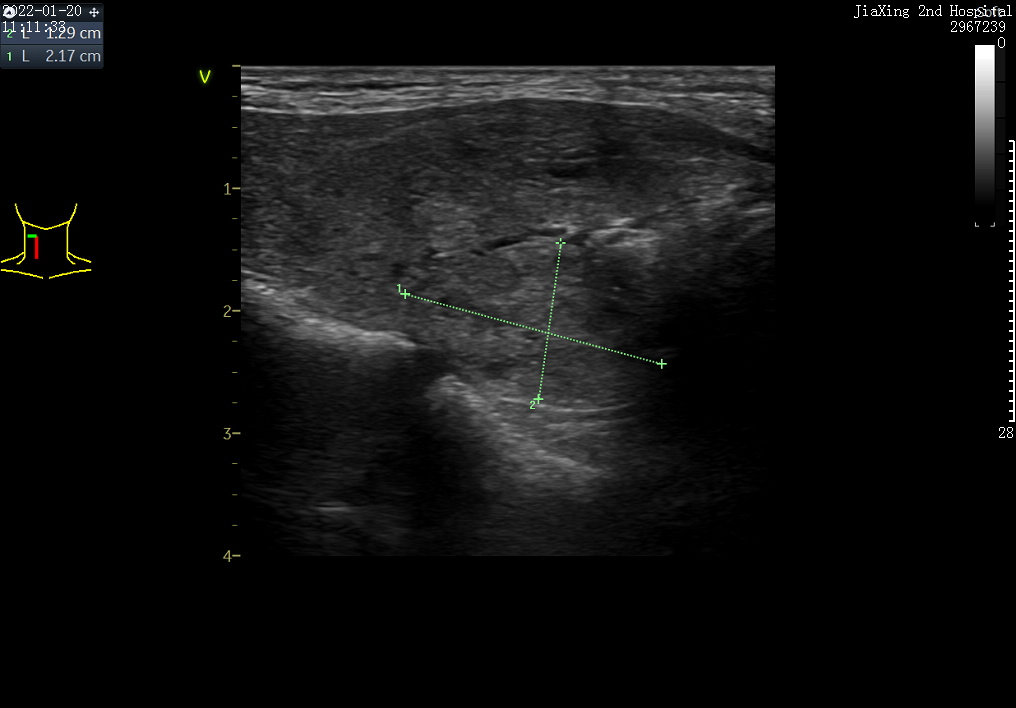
Neck ultrasound for thyroid disease.
Image 1: Grey-scale, with calipers.
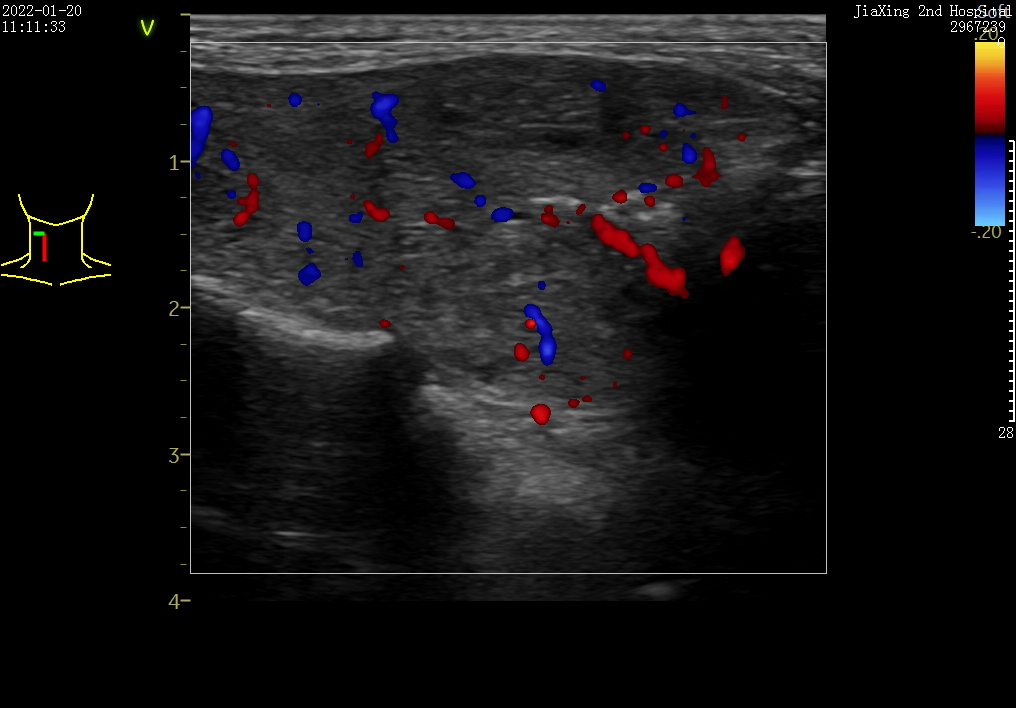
Image 2: Colour flow Doppler, longitudinal.
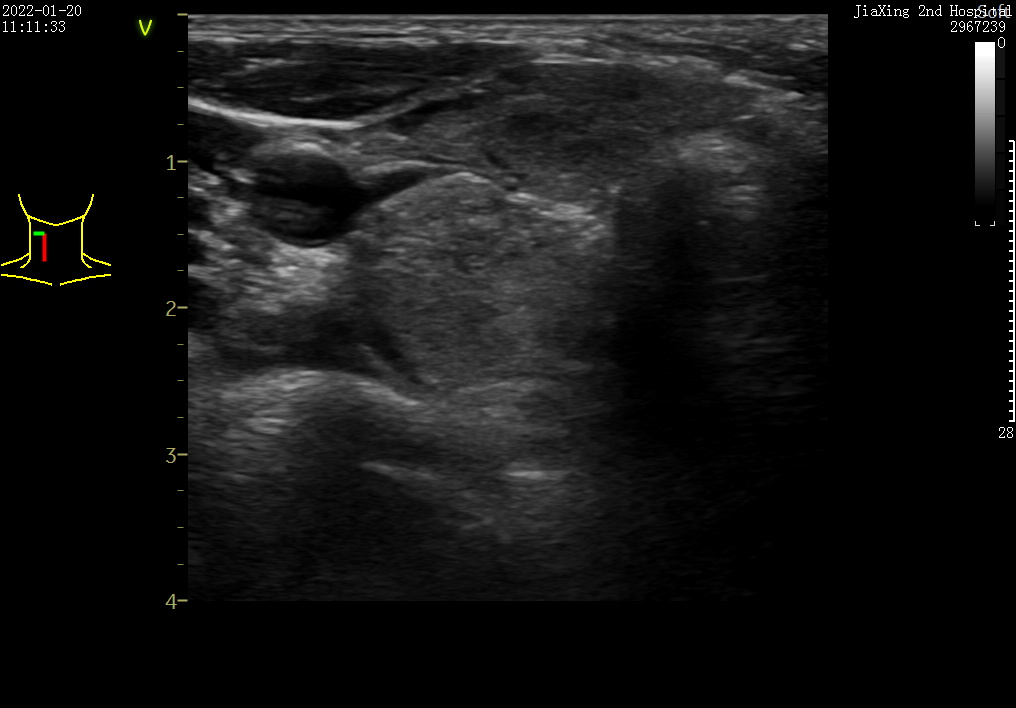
Image 3: Grey-scale, longitudinal.
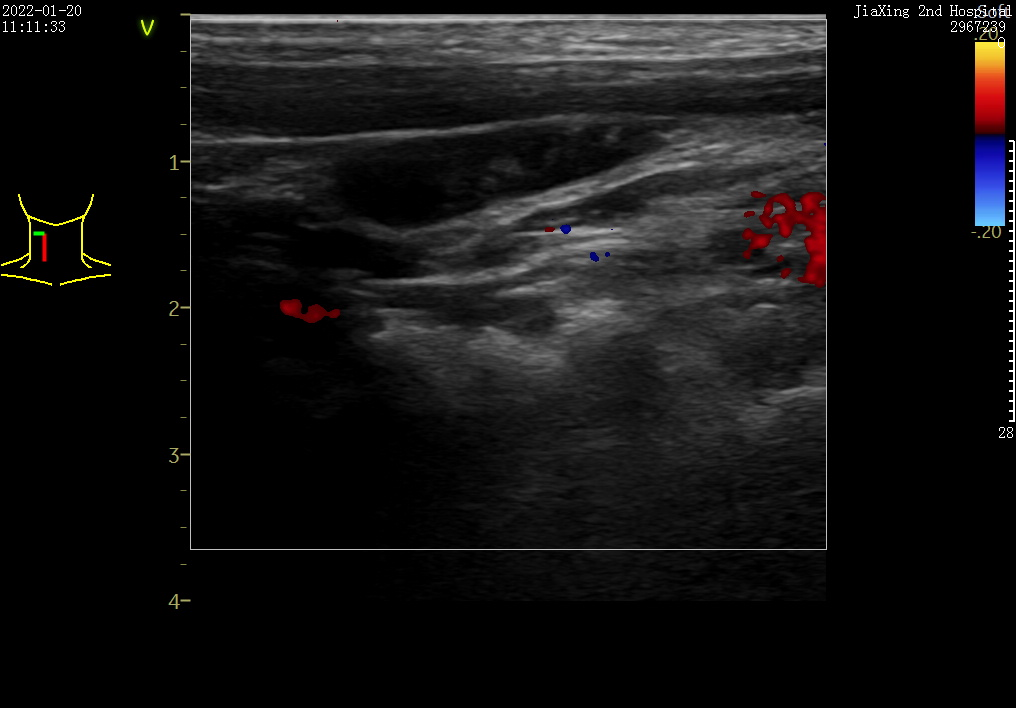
Image 4: Colour flow Doppler.
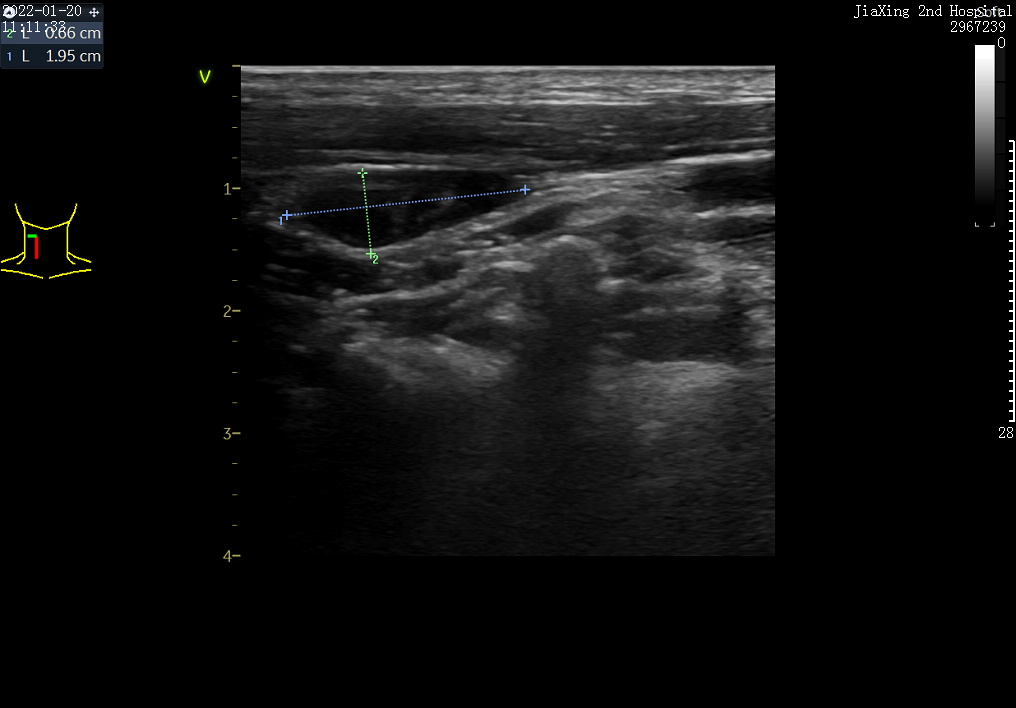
Image 5: Grey-scale, with calipers.
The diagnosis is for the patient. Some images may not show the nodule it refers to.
The thyroid tissue removed at surgery was benign on histology.